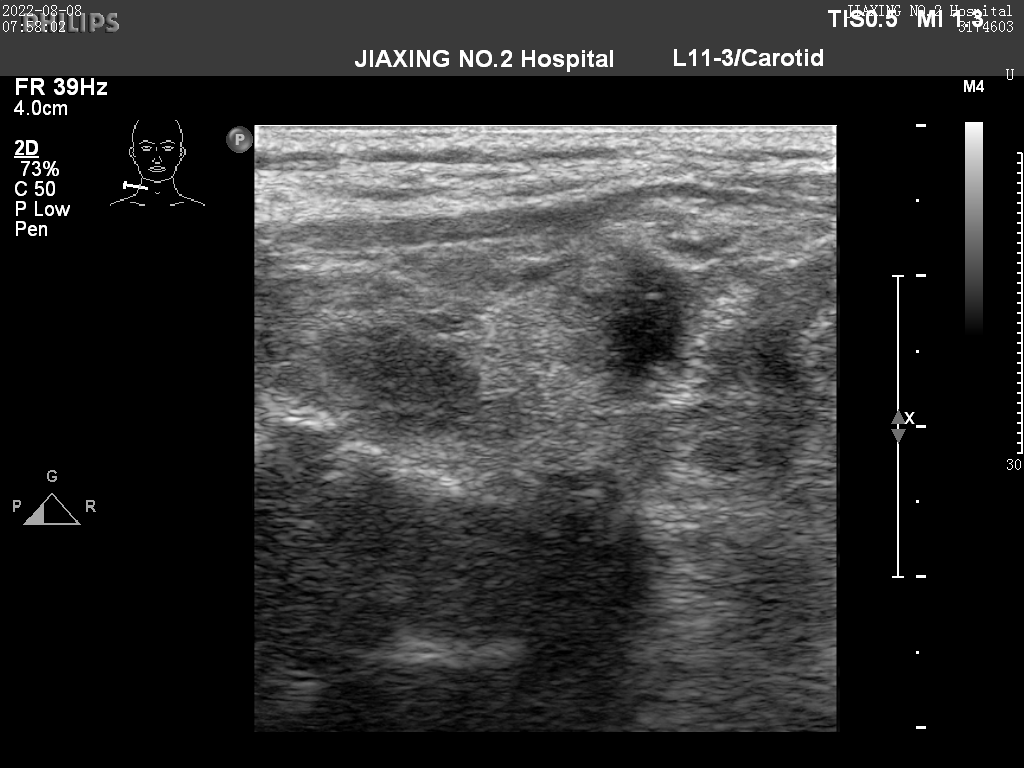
Thyroid and neck sonography.
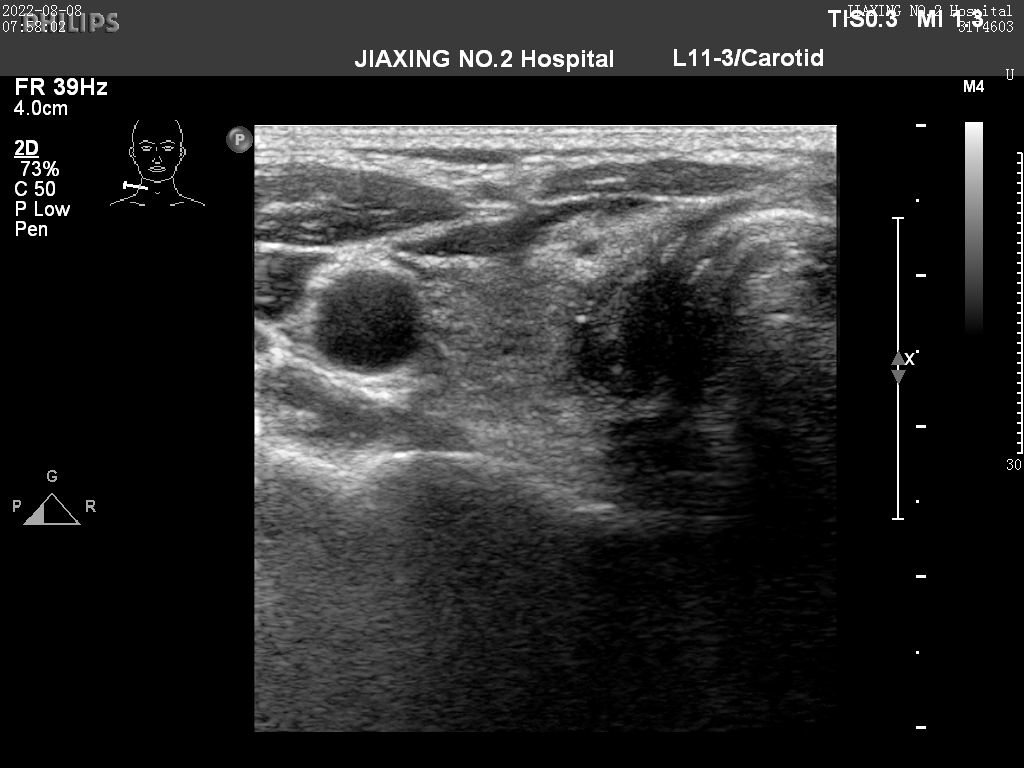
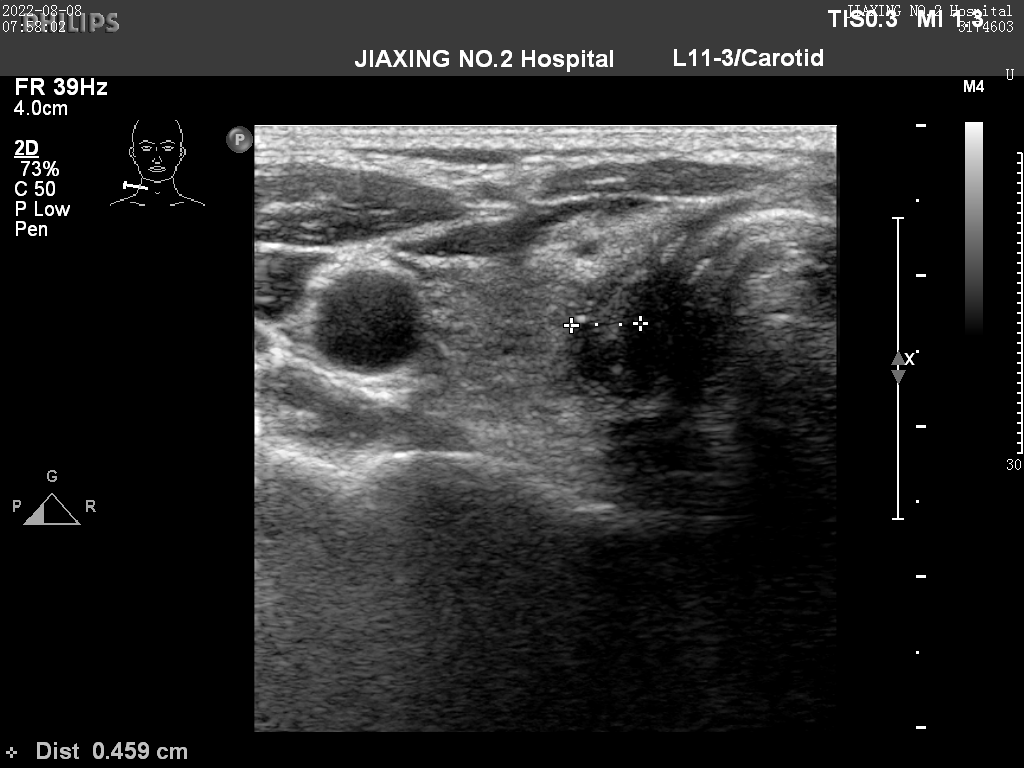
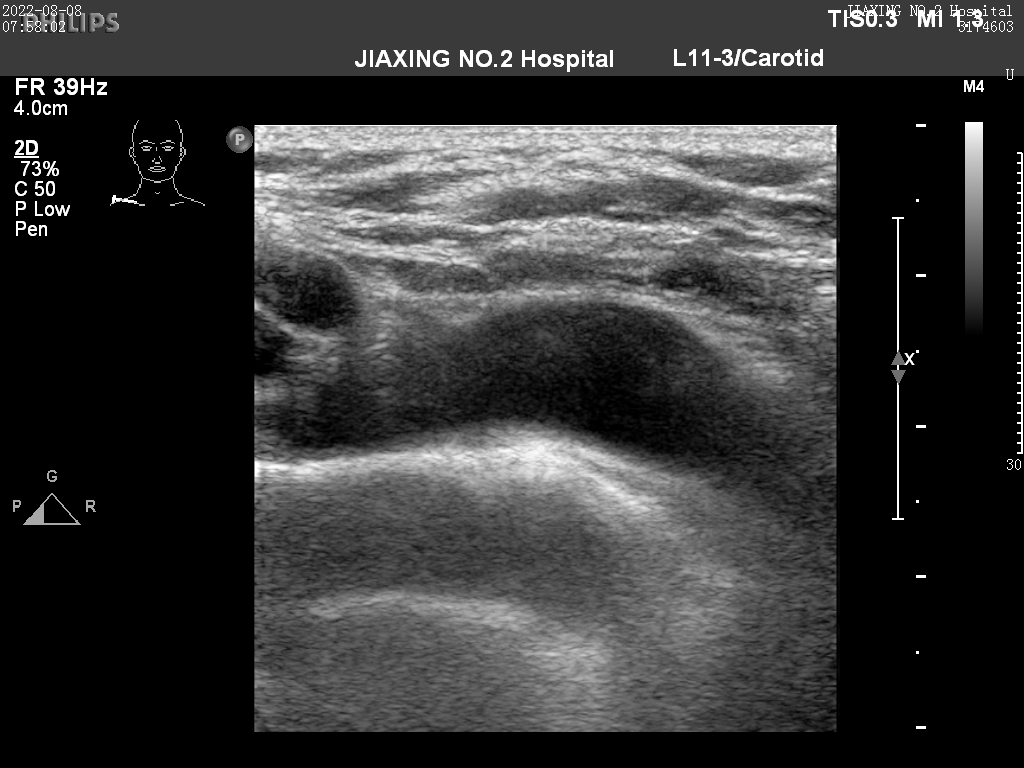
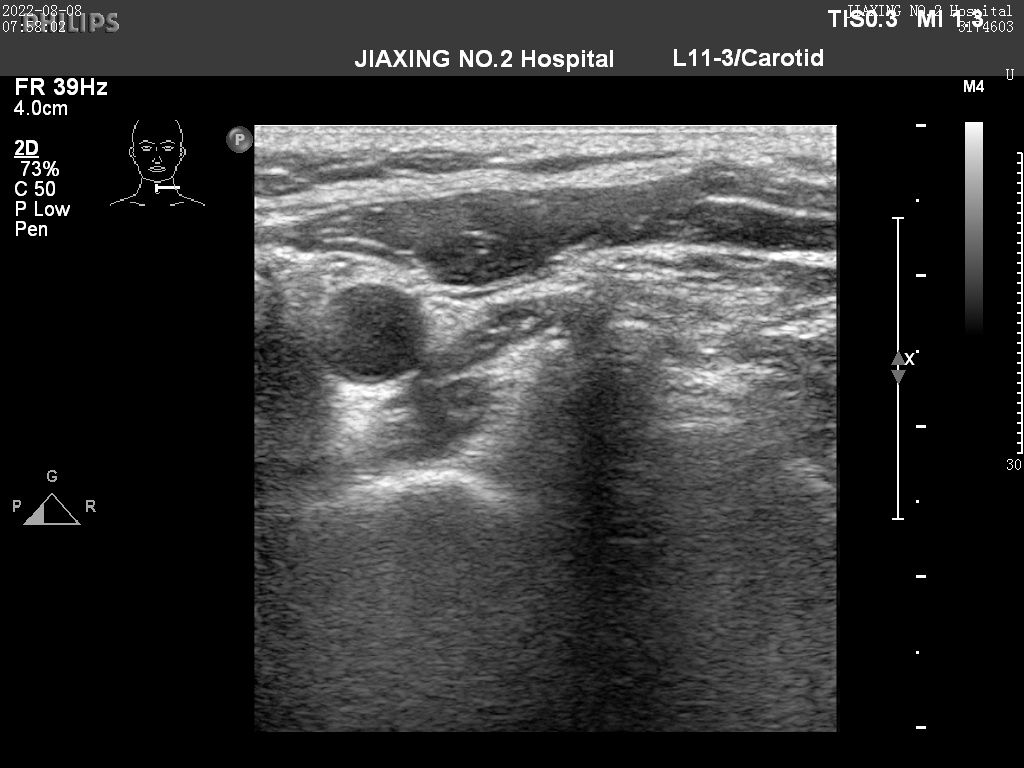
Grey-scale: all images. Transverse: images 2 and 3. Calipers on image 3.
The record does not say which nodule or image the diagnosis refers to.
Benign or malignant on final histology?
Malignant.